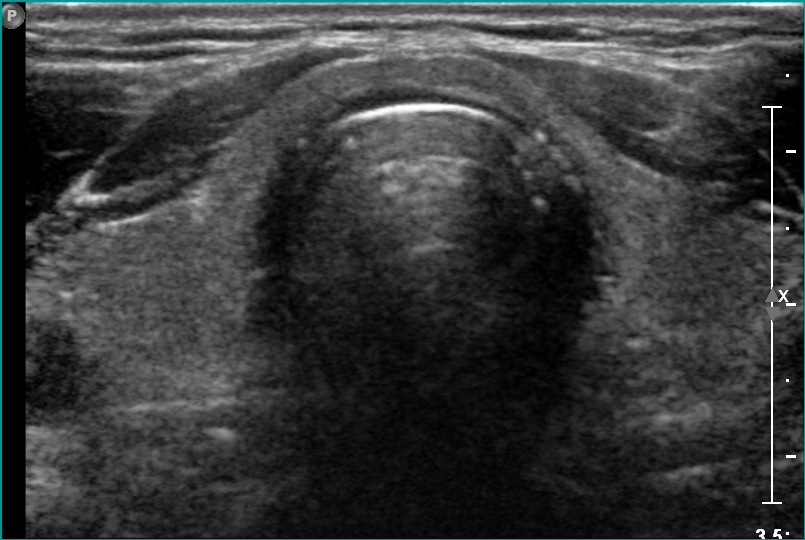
Thyroid ultrasound examination, with neck views.
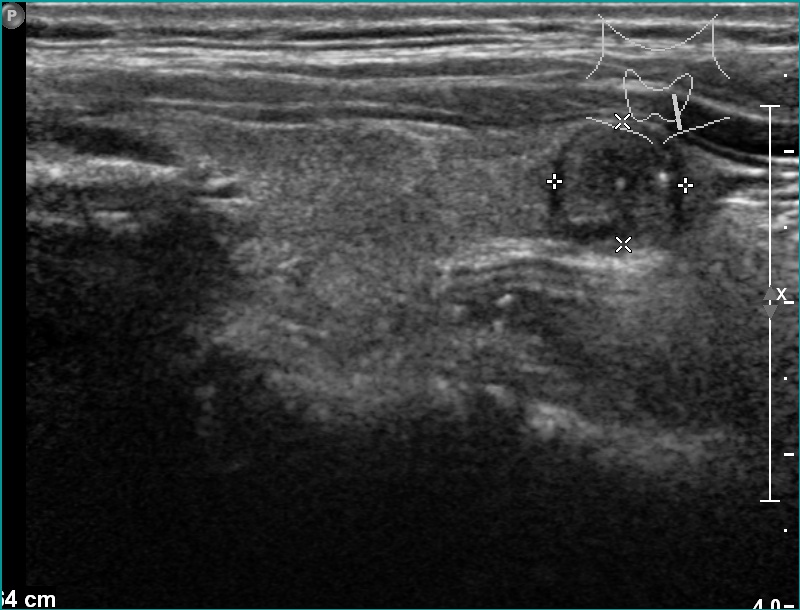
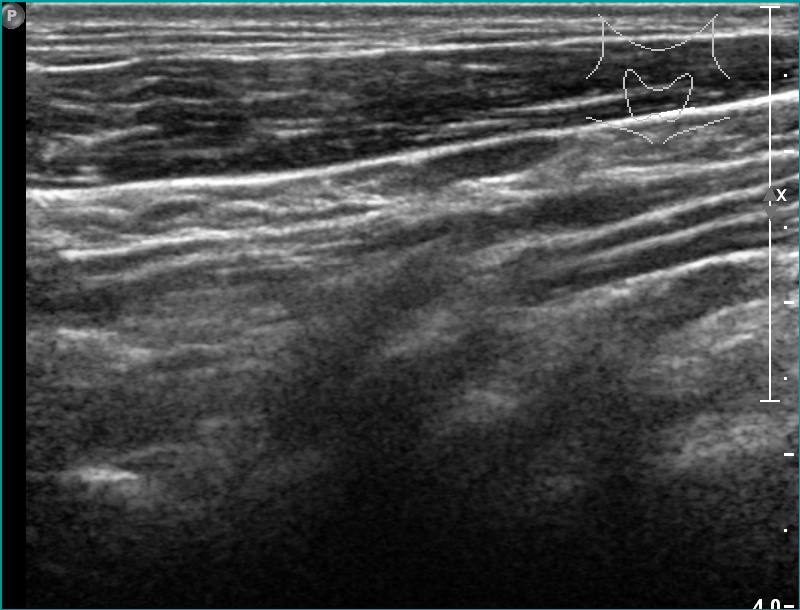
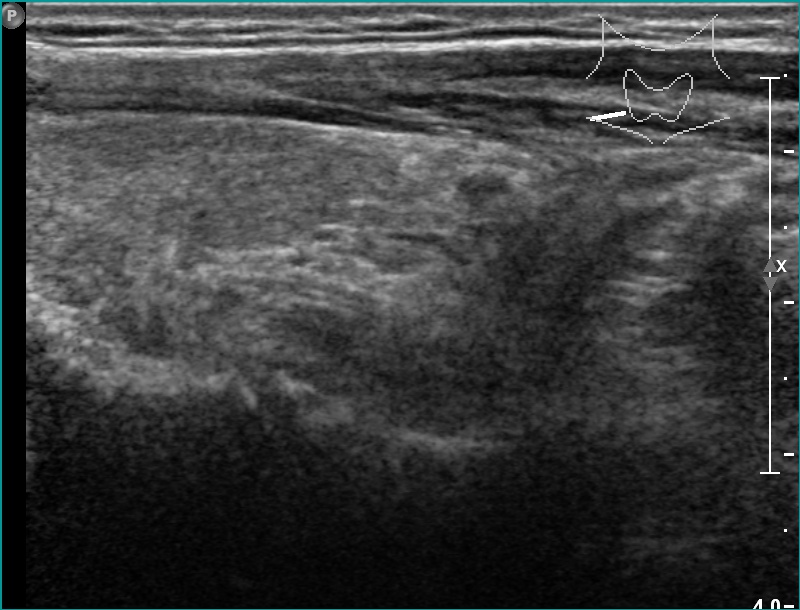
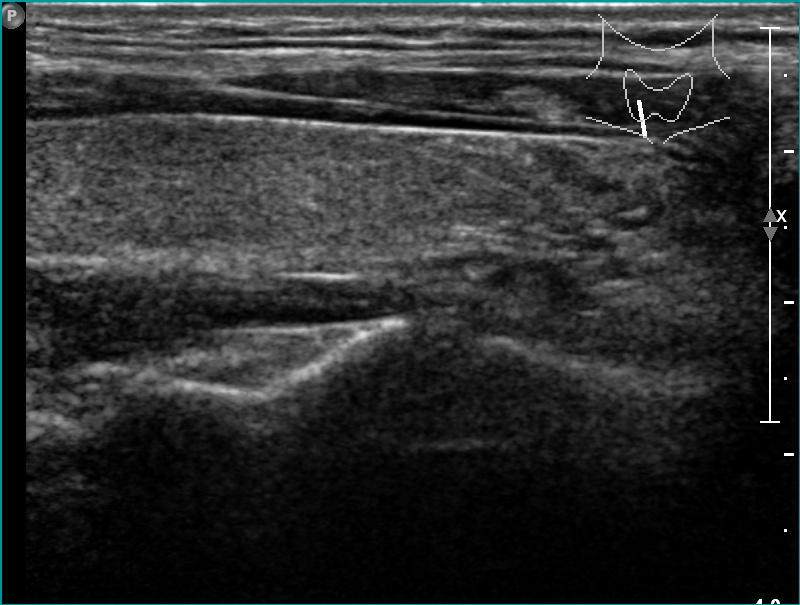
B-mode: all images. Transverse: image 1. Longitudinal: image 5. Calipers are placed on image 2.
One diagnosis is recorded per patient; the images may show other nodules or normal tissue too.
Surgical histology: malignant.